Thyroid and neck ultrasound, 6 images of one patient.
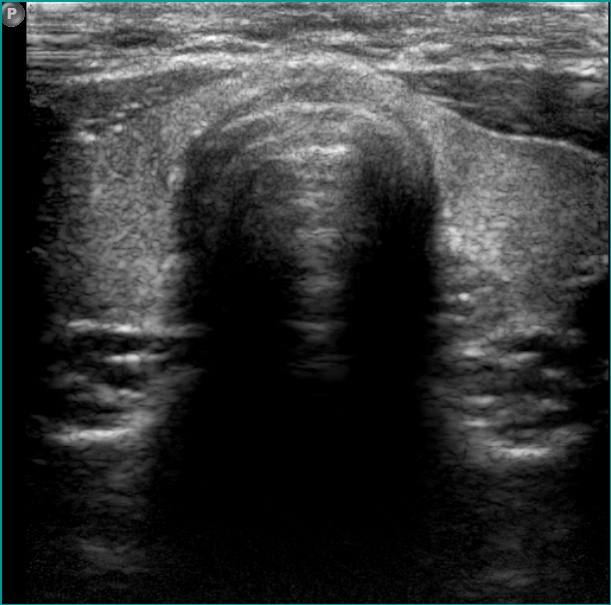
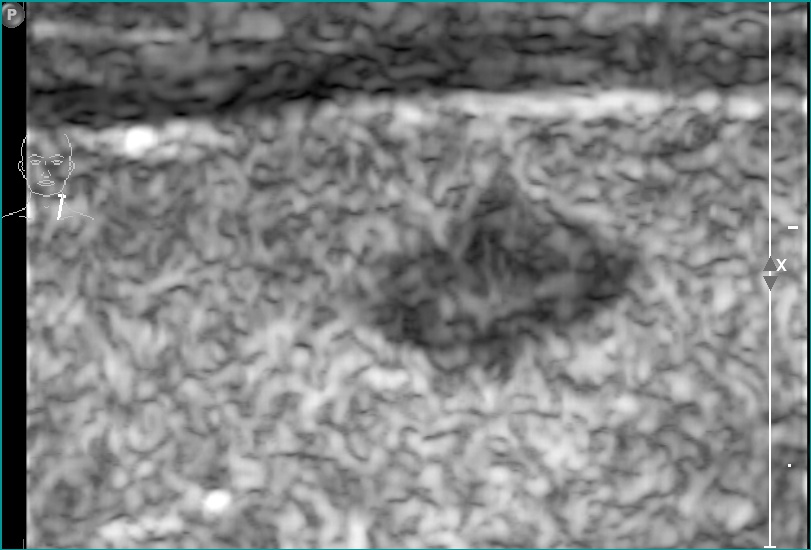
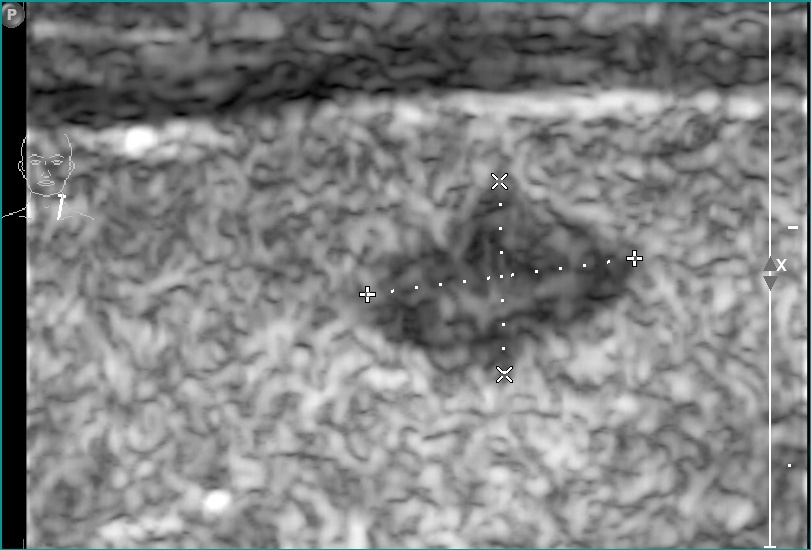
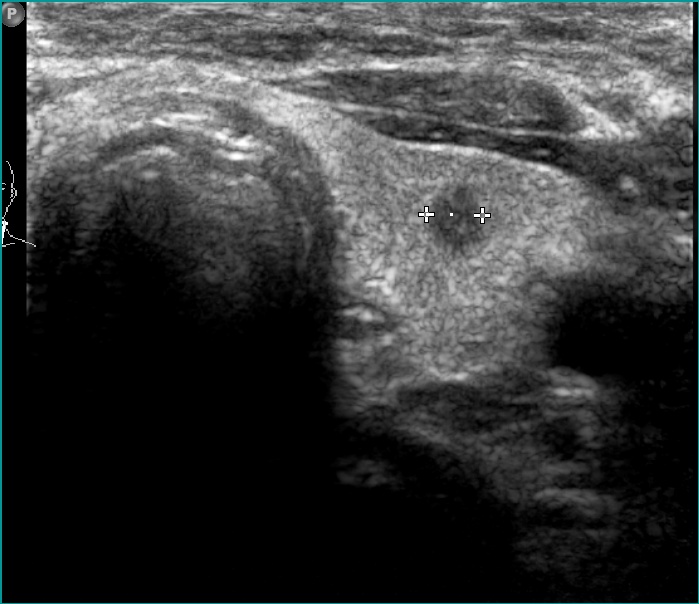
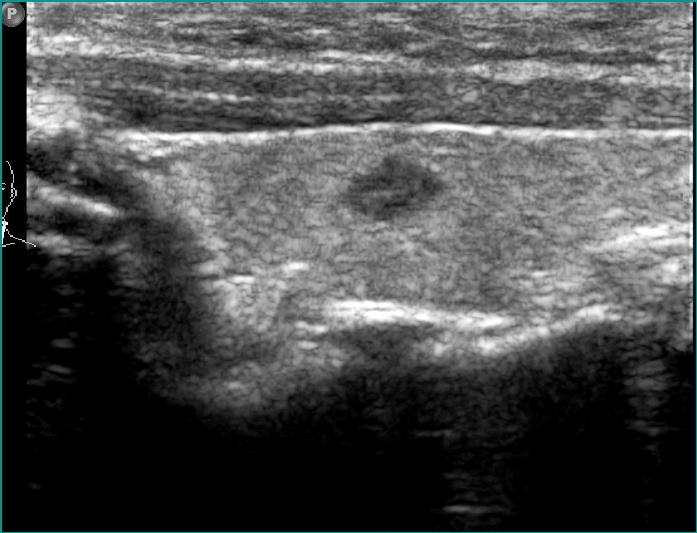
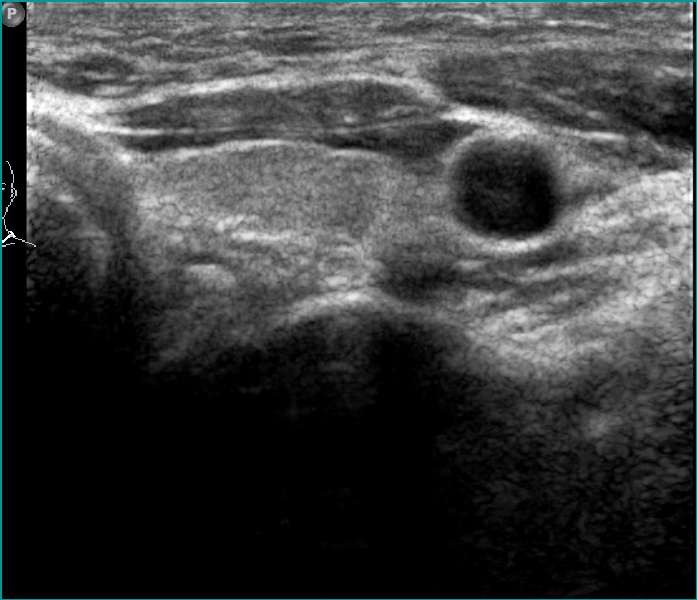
Grey-scale: all images. Transverse: images 1, 4 and 6. Calipers are placed on images 3 and 4.
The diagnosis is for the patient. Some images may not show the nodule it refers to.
Final histological diagnosis after thyroidectomy: malignant.